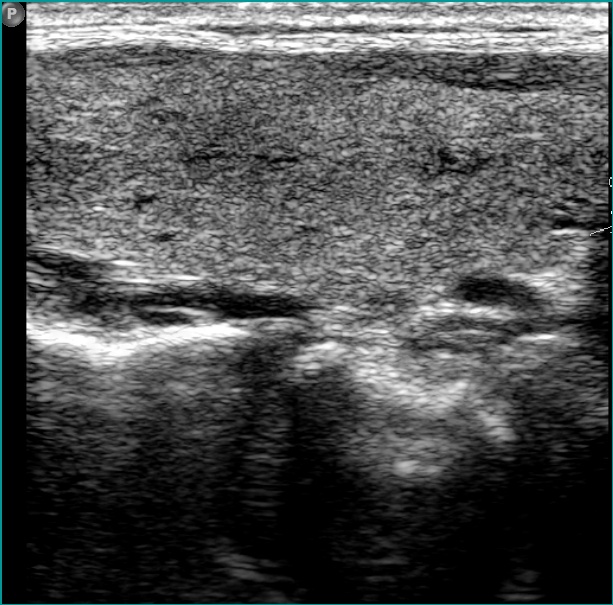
Thyroid sonography.
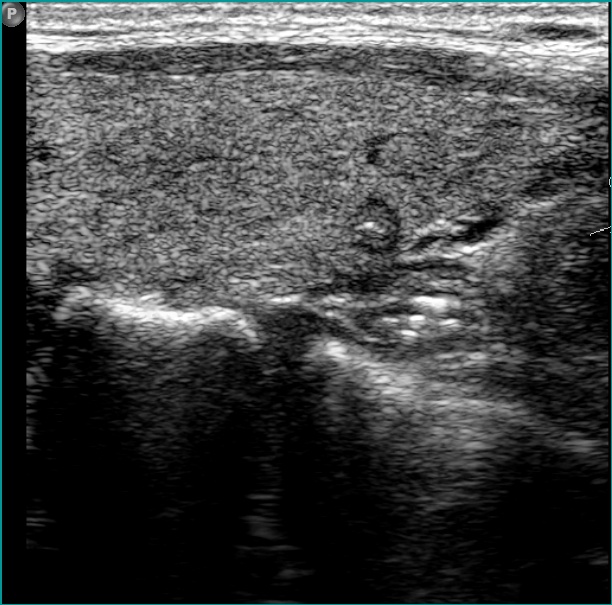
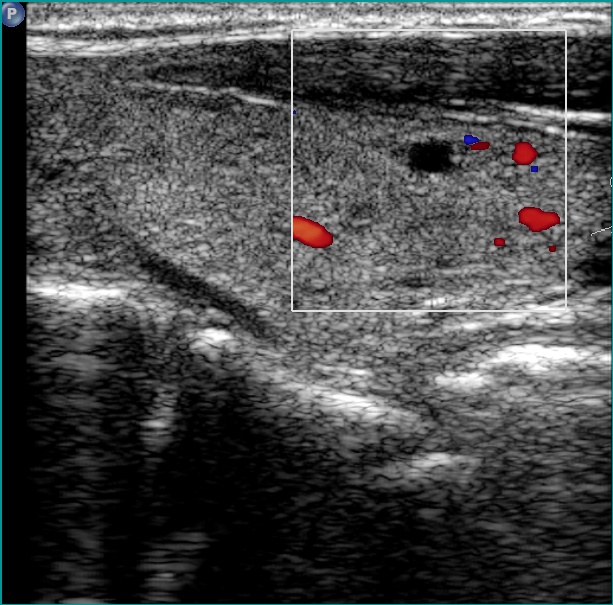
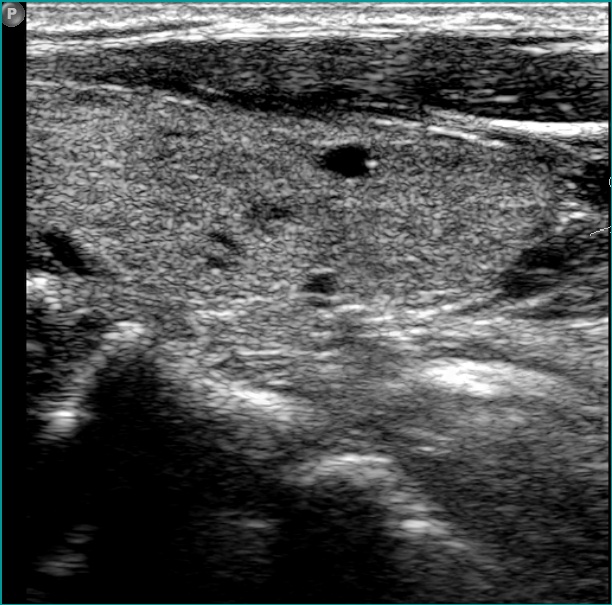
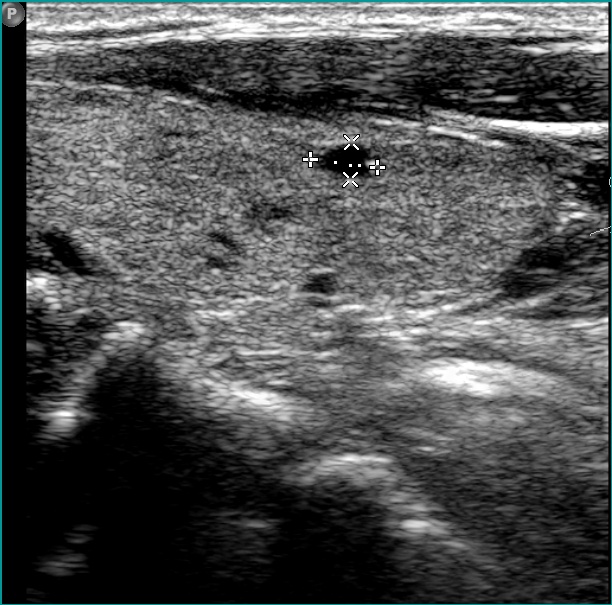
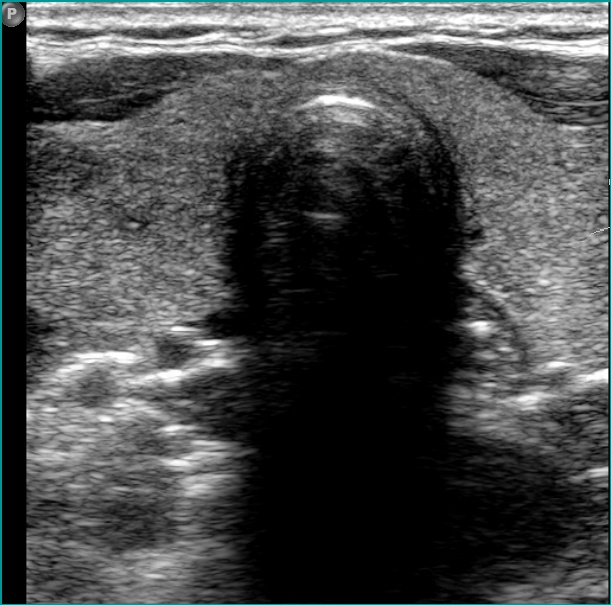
Grey-scale: images 1, 2, 4, 5 and 6. Doppler mode: image 3. Transverse: image 6. Longitudinal: image 3. Calipers are placed on image 5.
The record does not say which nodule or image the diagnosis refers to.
Pathology outcome: malignant.